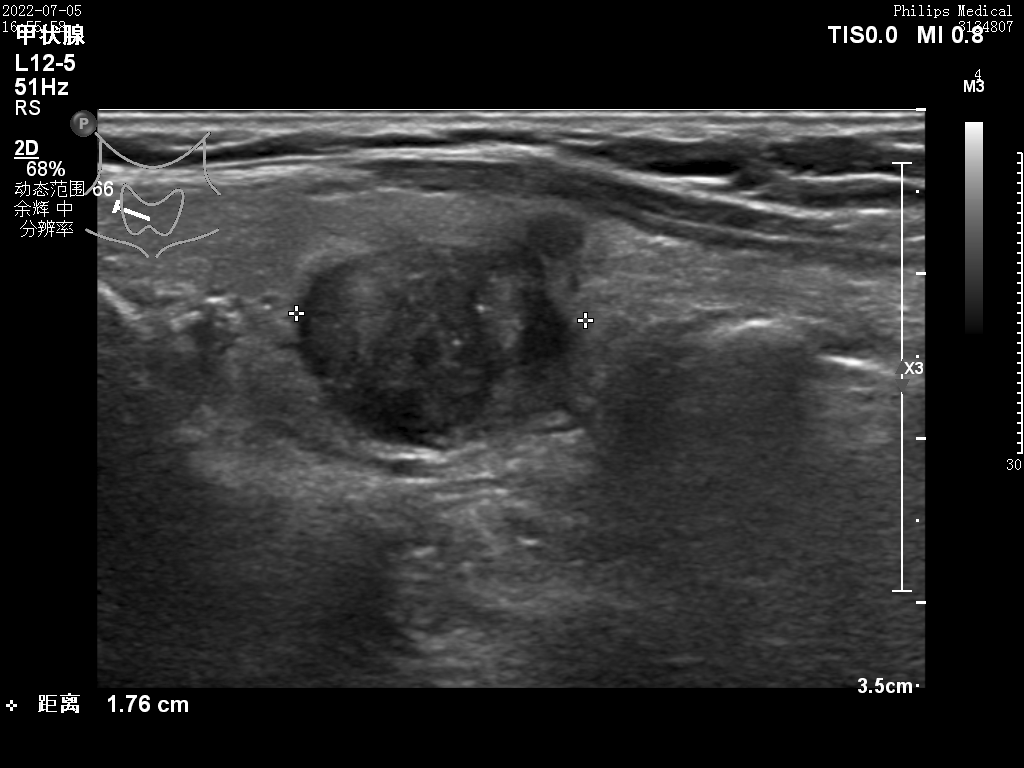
Neck ultrasound for thyroid disease.
Image 1: Grey-scale, with calipers.
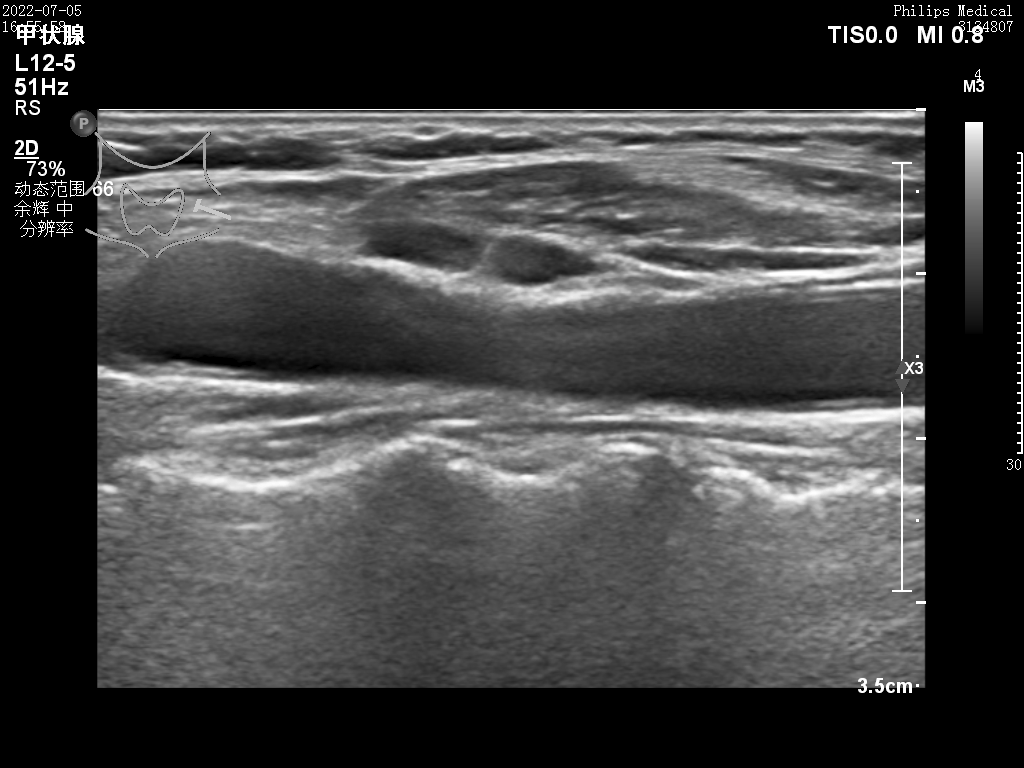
Image 2: Grey-scale.
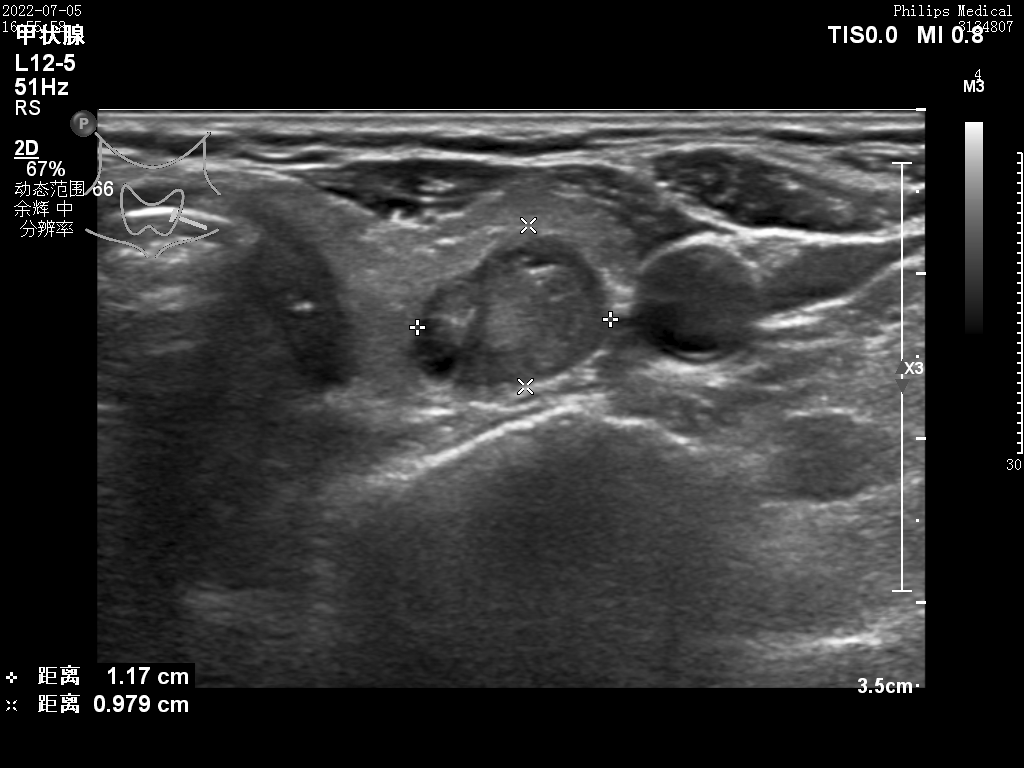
Image 3: Grey-scale, transverse, with calipers.
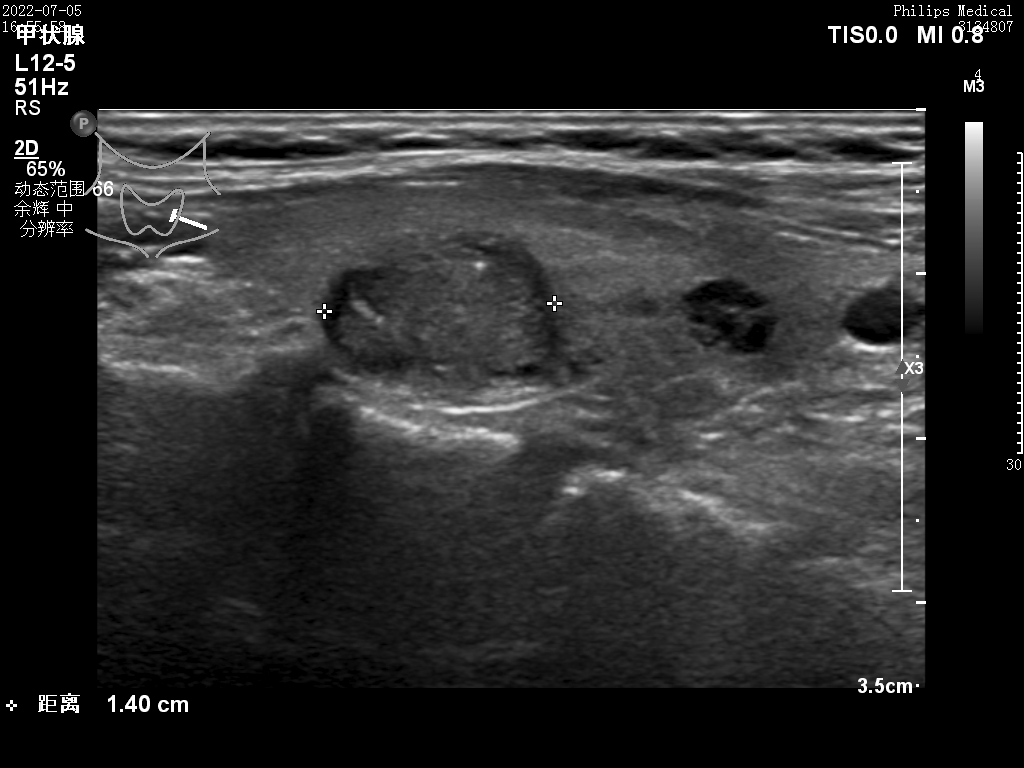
Image 4: Grey-scale, with calipers.
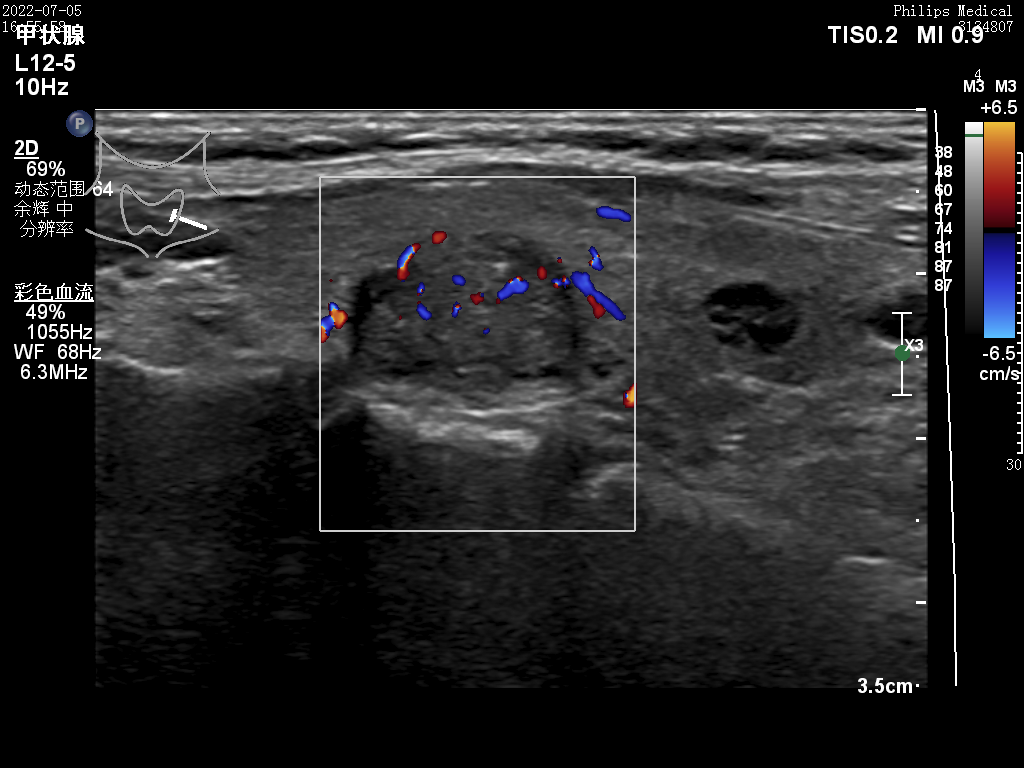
Image 5: Colour flow Doppler.
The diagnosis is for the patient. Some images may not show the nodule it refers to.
Postoperative pathology: malignant.